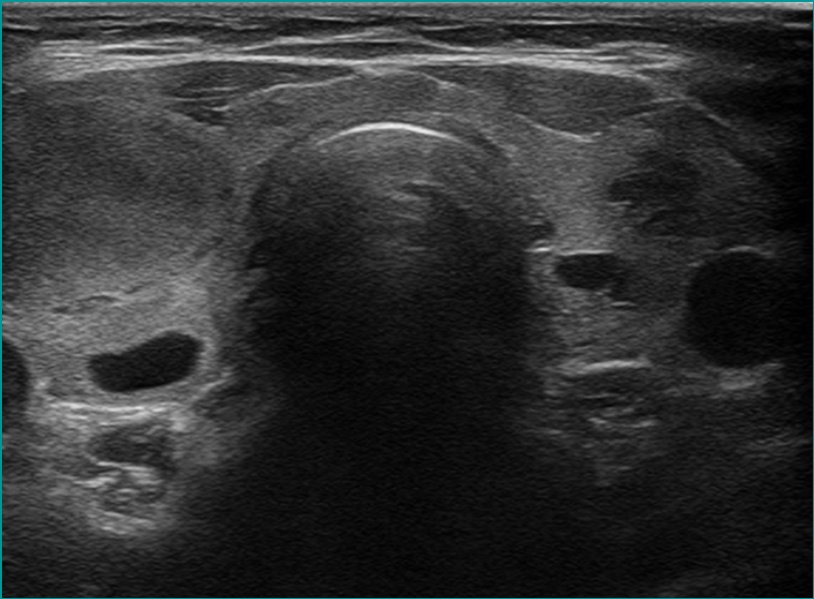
Ultrasound of the thyroid and neck.
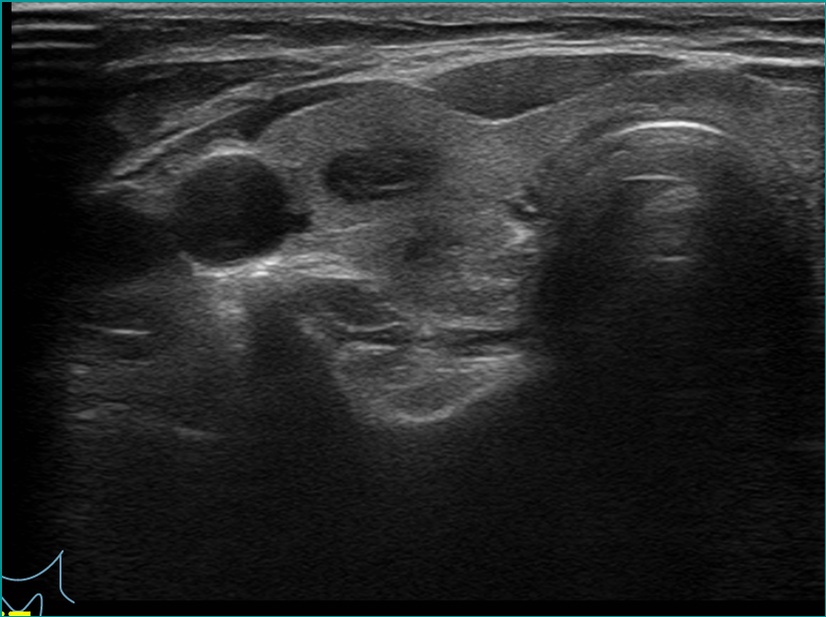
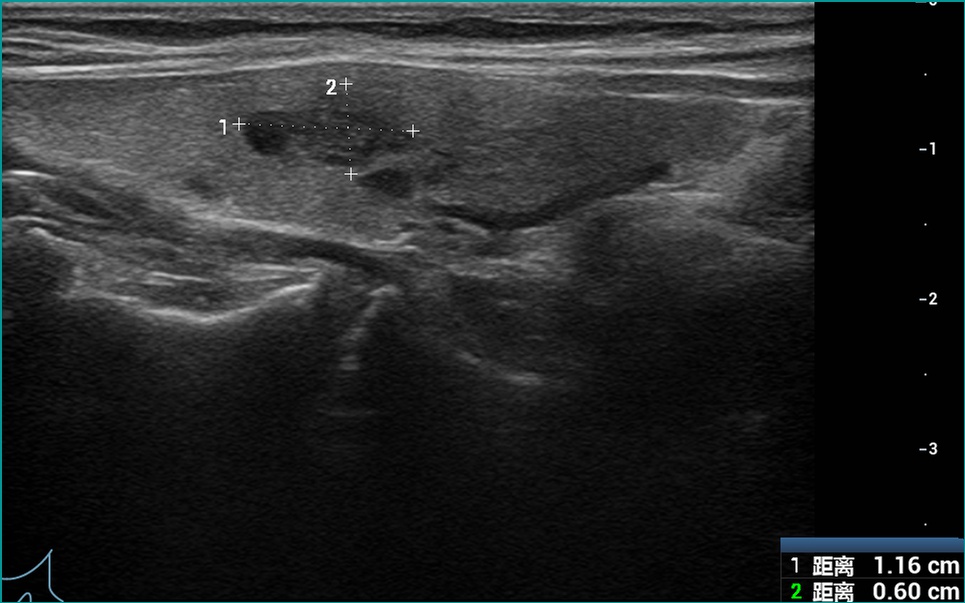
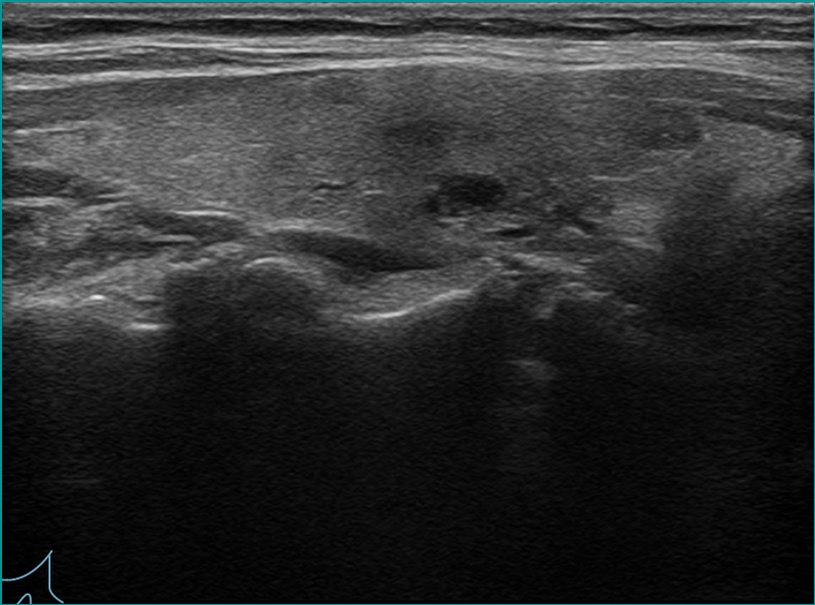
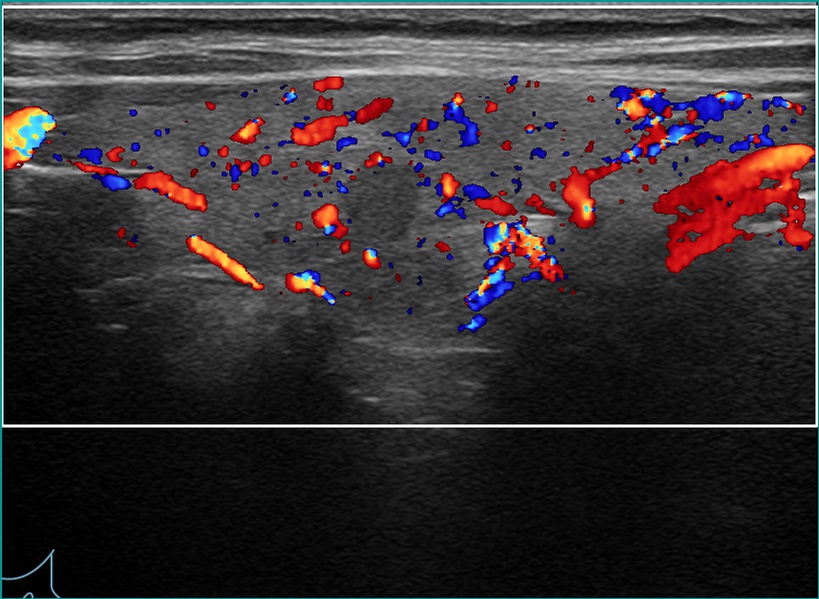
Grey-scale: images 1, 2, 3 and 4. Colour Doppler: image 5. Transverse: images 1 and 2. Longitudinal: images 3 and 4. Calipers on image 3.
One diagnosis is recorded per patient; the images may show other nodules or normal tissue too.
The thyroid tissue removed at surgery was malignant on histology.